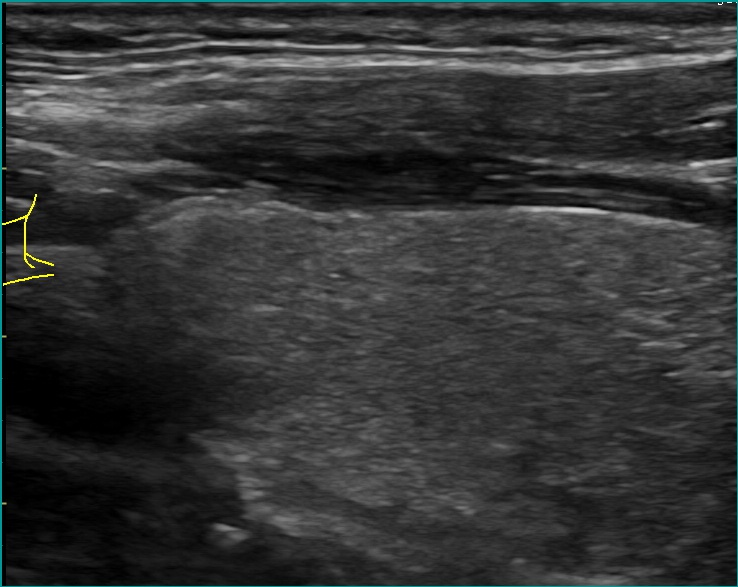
Ultrasound of the thyroid gland.
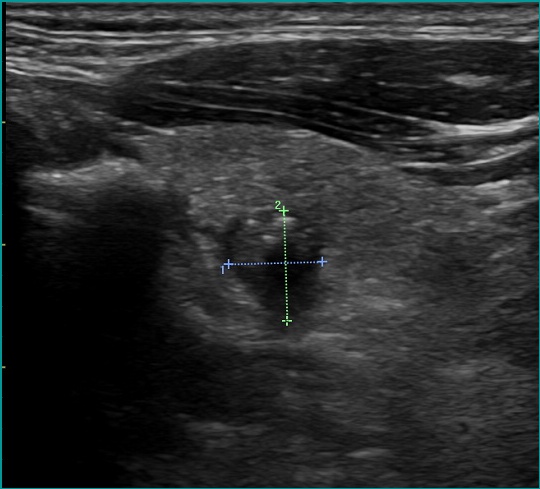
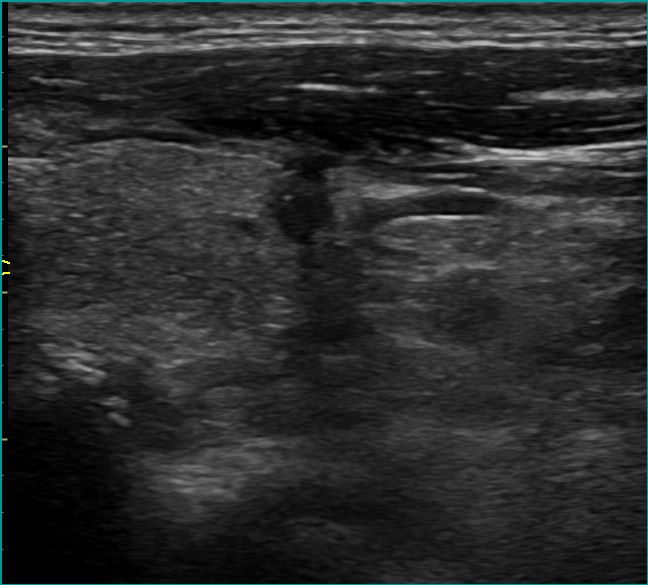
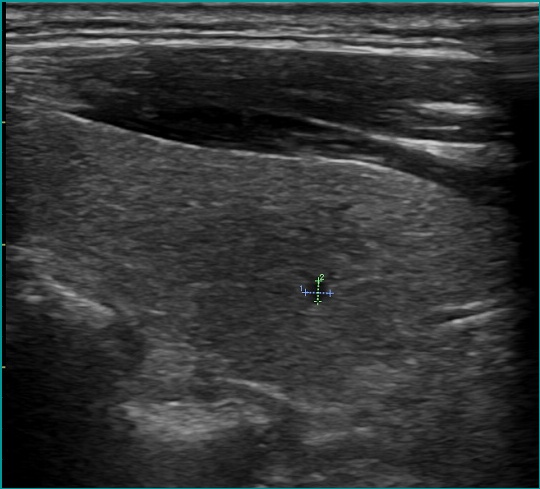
B-mode: all images. Longitudinal: image 4. Calipers are placed on images 2 and 4.
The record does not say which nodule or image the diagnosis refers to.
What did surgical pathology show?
Pathology after thyroid surgery: malignant.